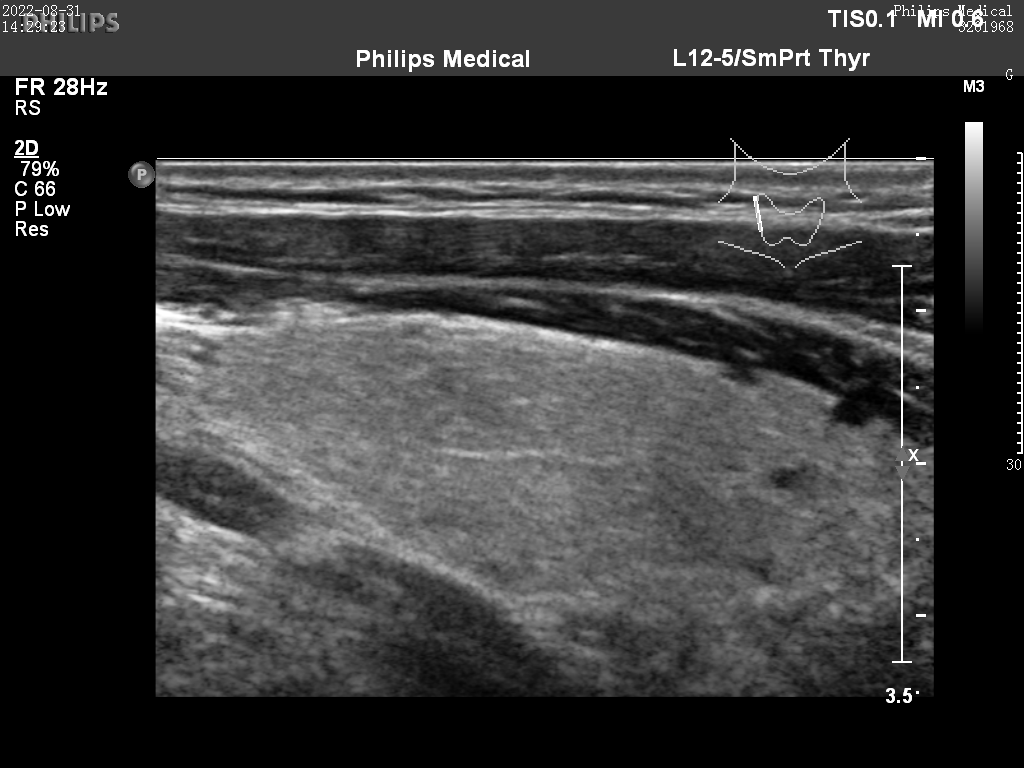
Neck ultrasound for thyroid disease.
Image 1: Grey-scale, longitudinal.
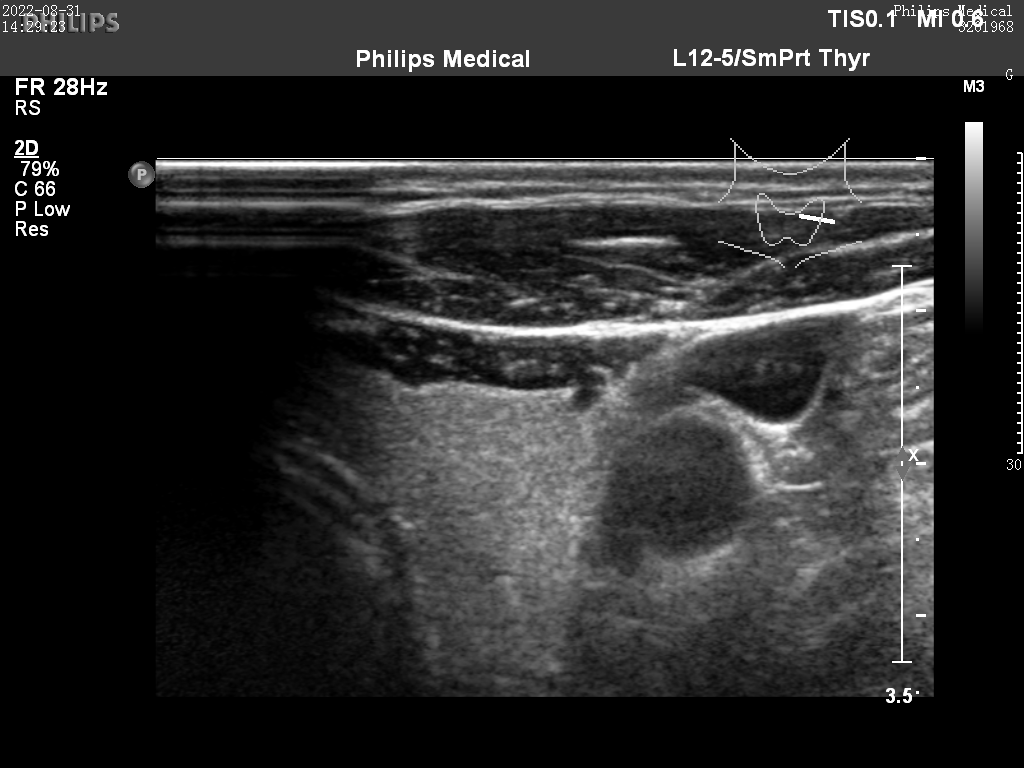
Image 2: Grey-scale, transverse.
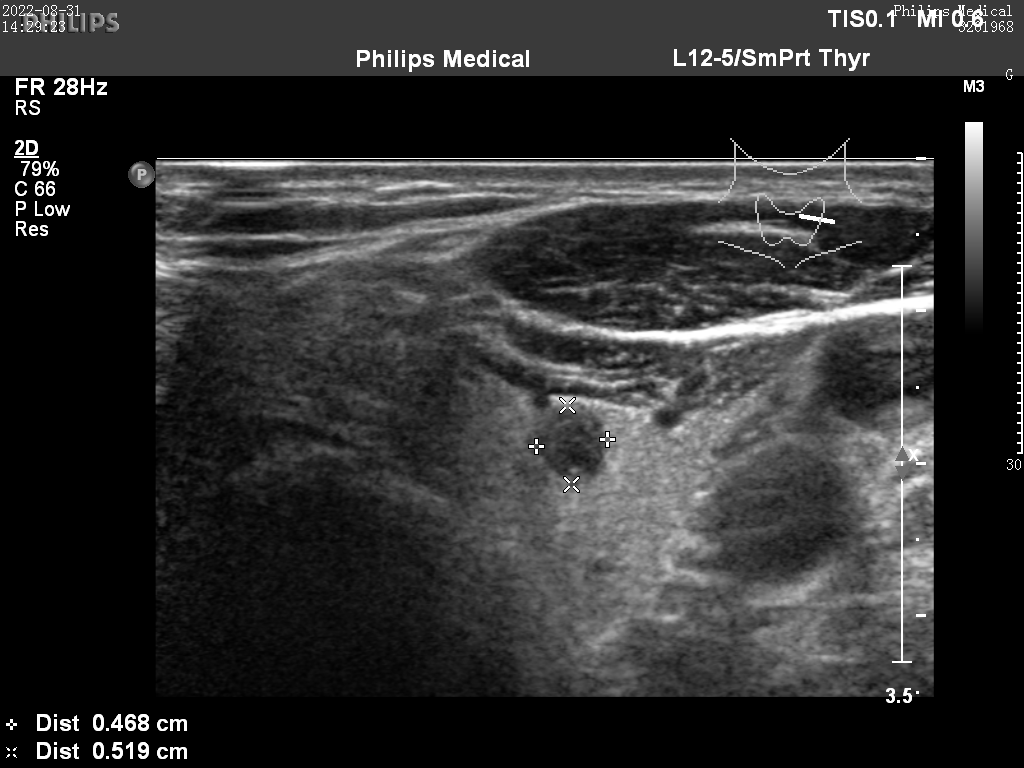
Image 3: Grey-scale, transverse, calipers placed.
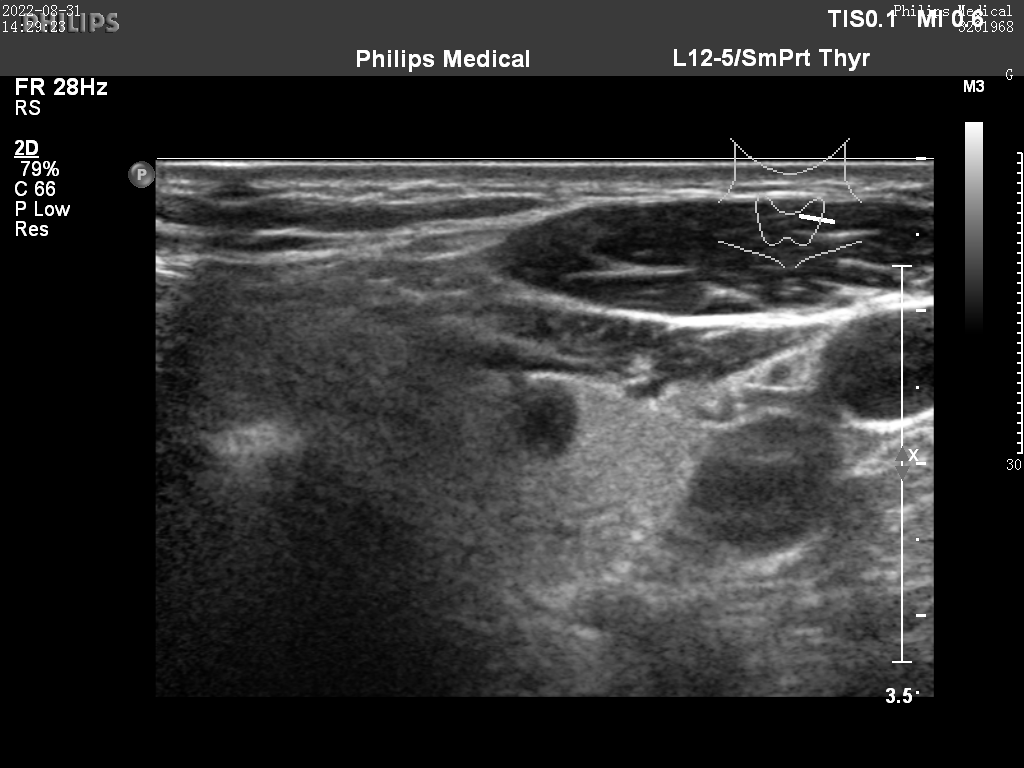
Image 4: Grey-scale, transverse.
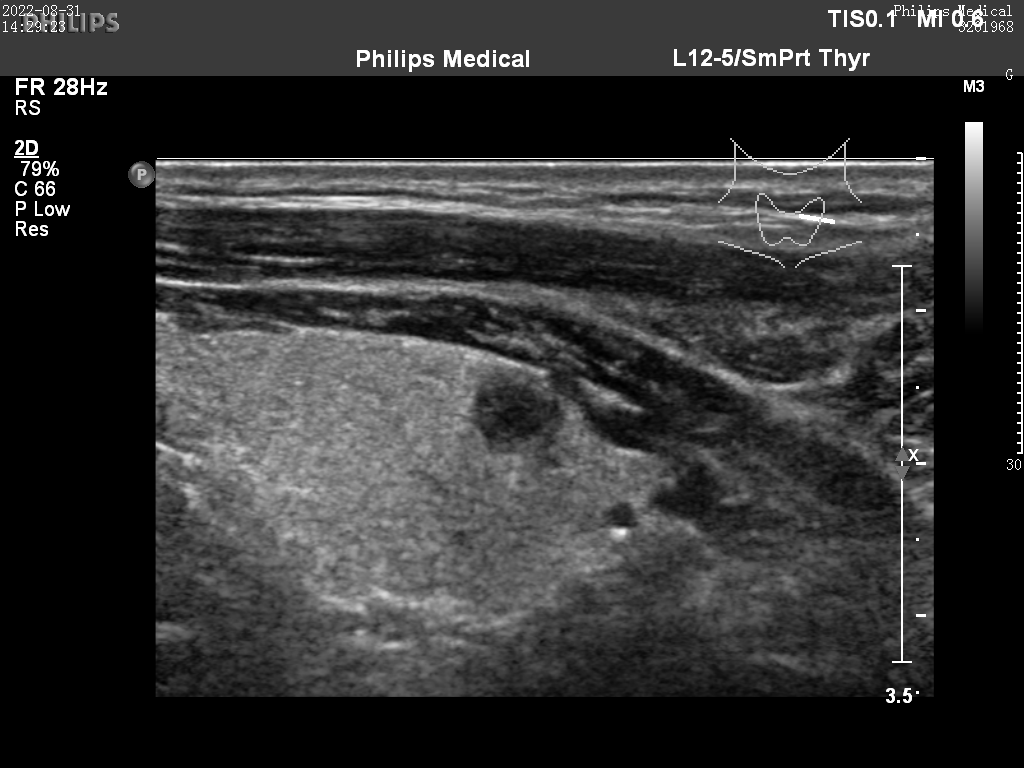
Image 5: Grey-scale.
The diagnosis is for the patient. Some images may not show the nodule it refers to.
The patient had thyroid surgery, and histology showed benign disease.